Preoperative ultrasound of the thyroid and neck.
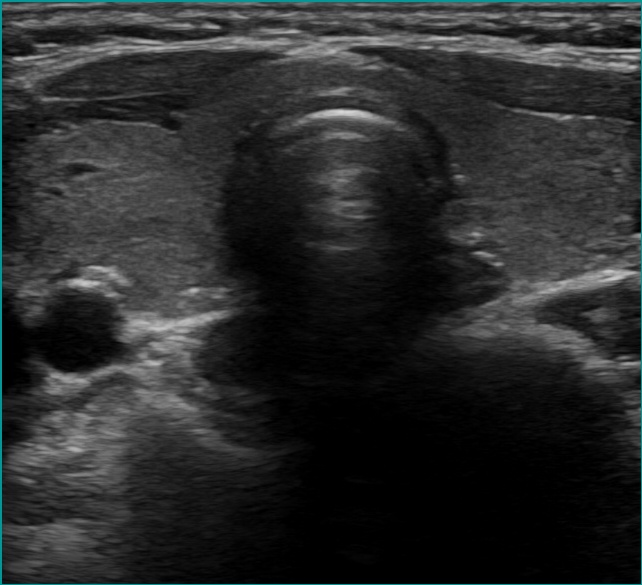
Image 1: Grey-scale, transverse.
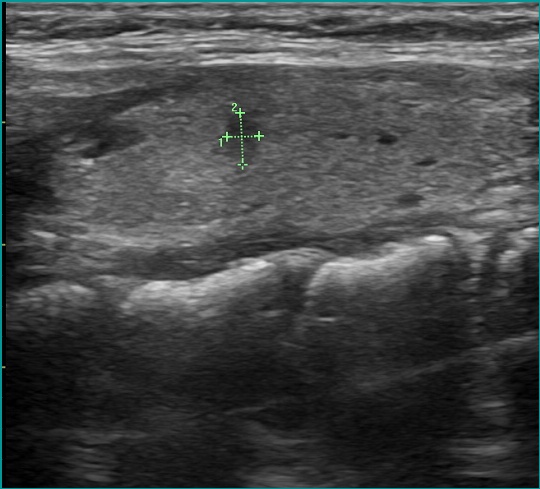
Image 2: Grey-scale, longitudinal, with calipers.
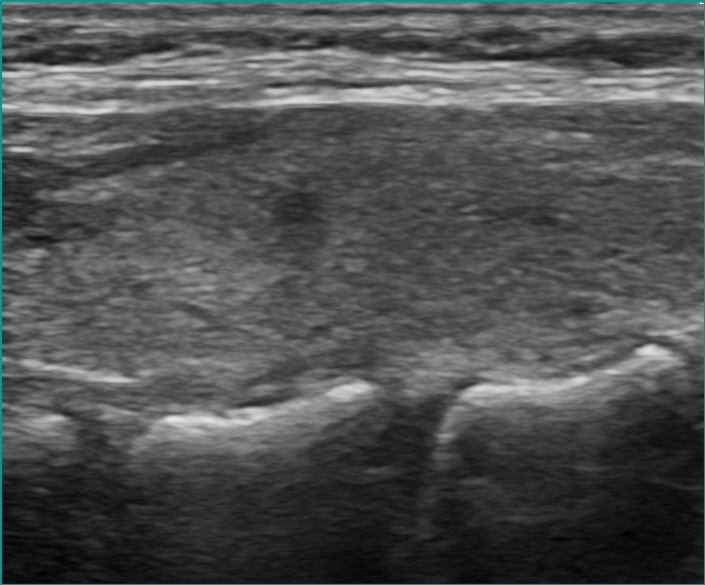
Image 3: Grey-scale, longitudinal.
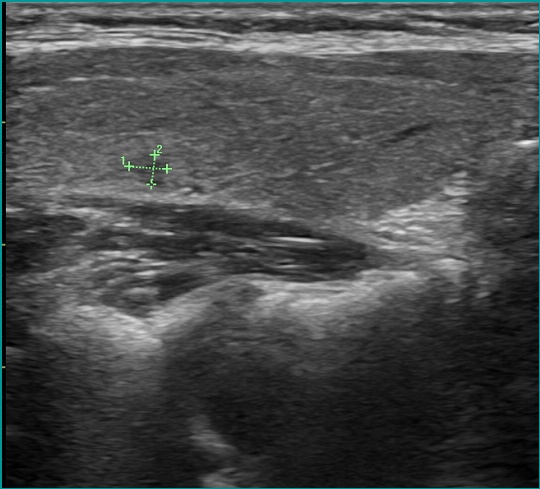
Image 4: Grey-scale, longitudinal, with calipers.
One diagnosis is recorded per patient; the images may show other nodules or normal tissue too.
The patient had thyroid surgery, and histology showed a malignant tumour.